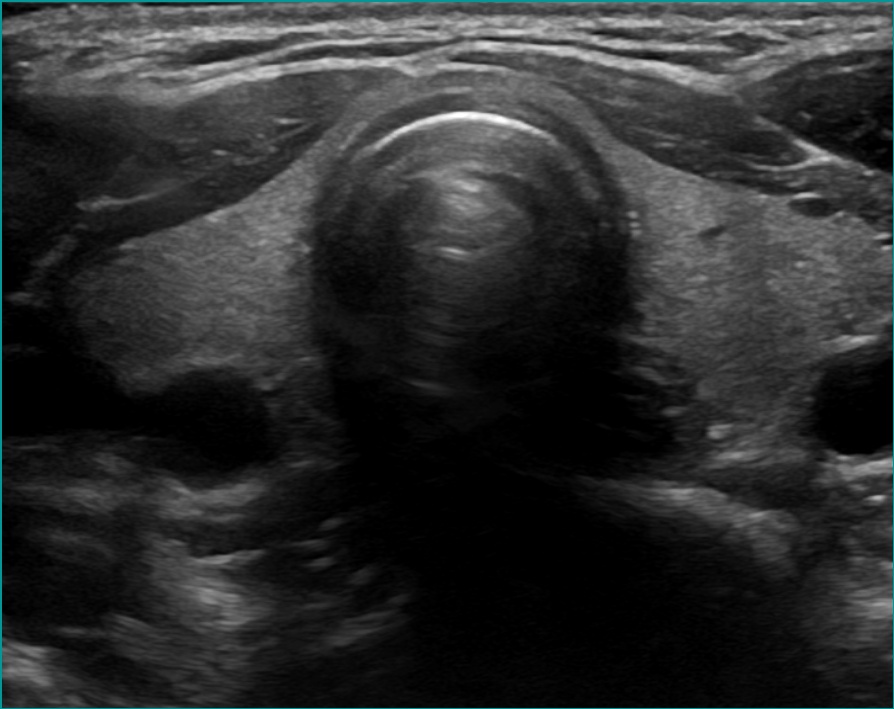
Thyroid ultrasound examination, with neck views.
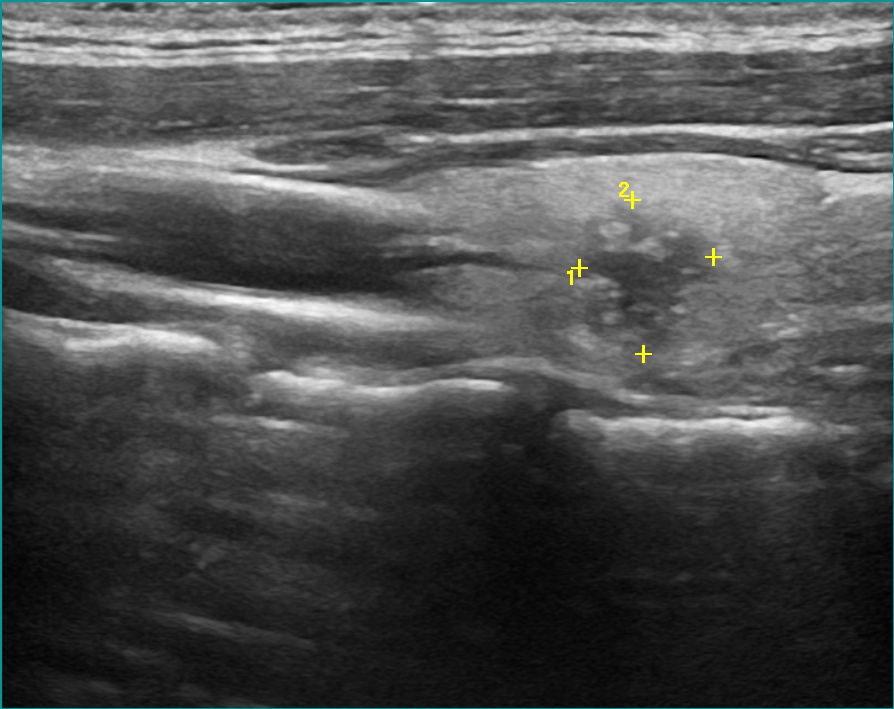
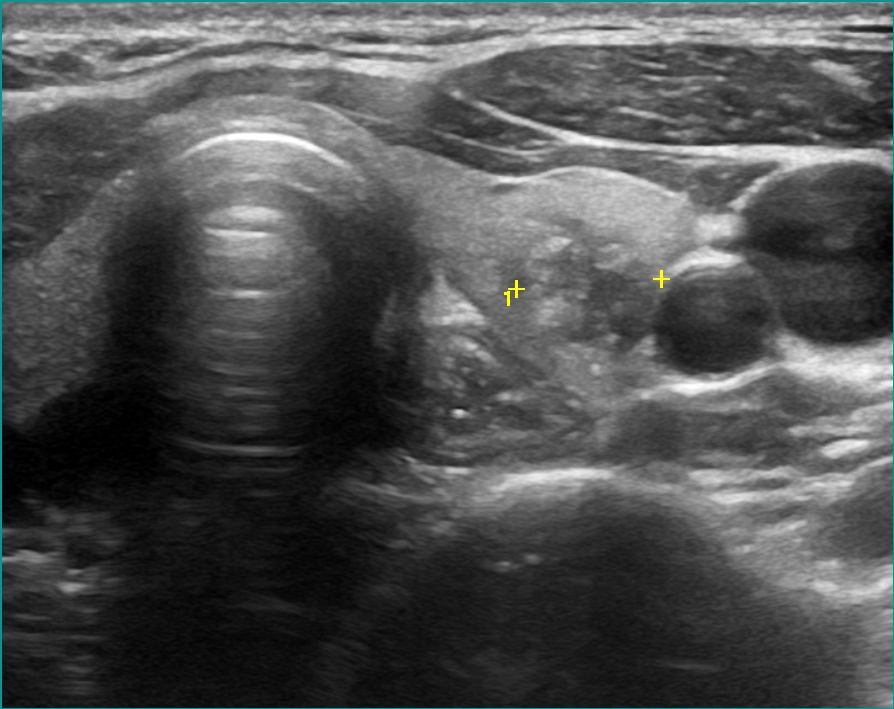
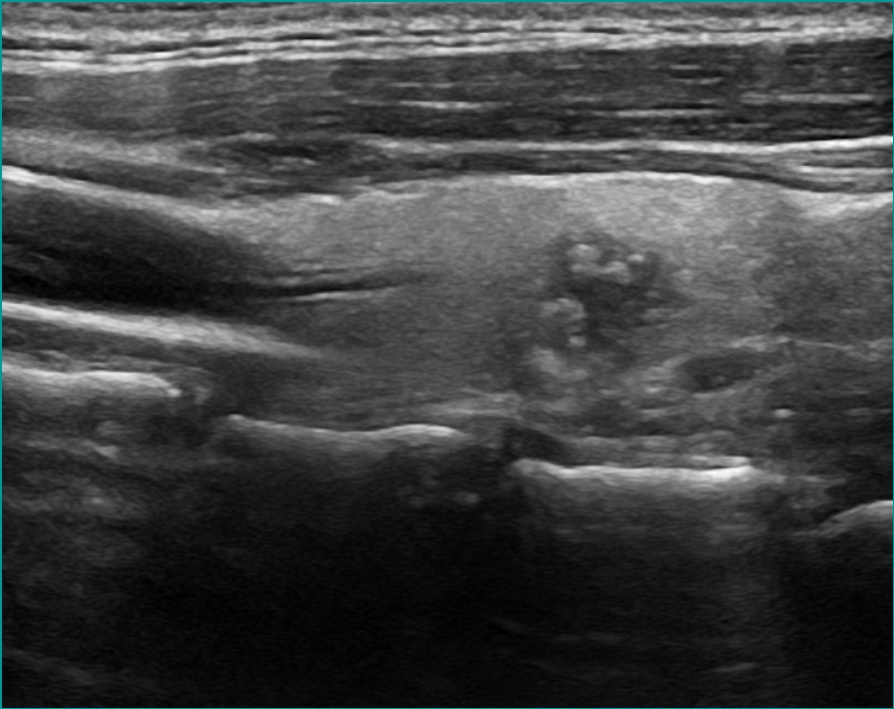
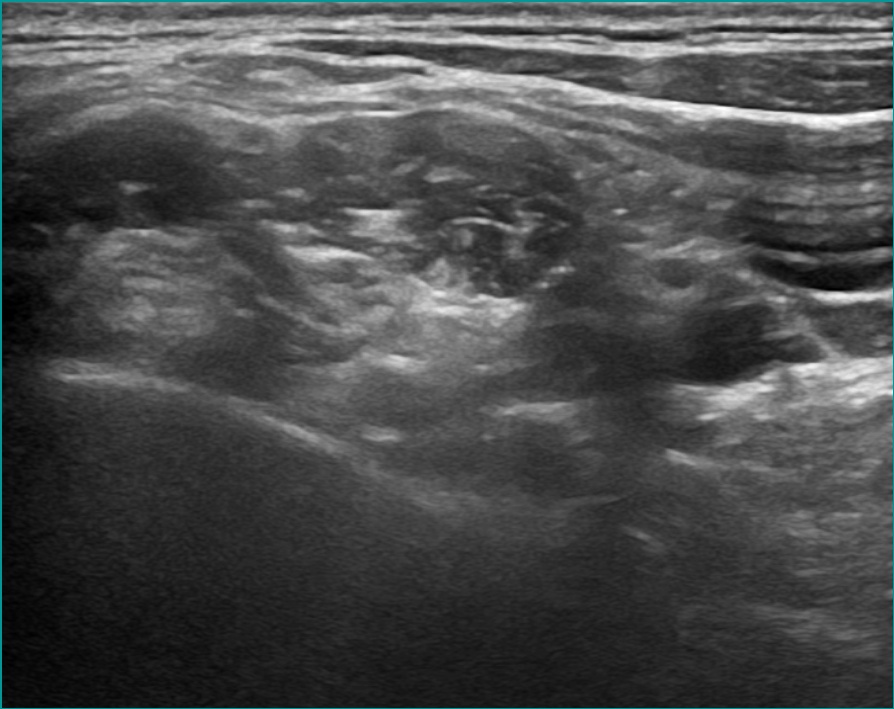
Grey-scale: all images. Transverse: images 1 and 3. Longitudinal: images 2 and 4. Calipers are placed on images 2 and 3.
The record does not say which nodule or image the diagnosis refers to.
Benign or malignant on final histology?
Pathology after thyroid surgery: malignant.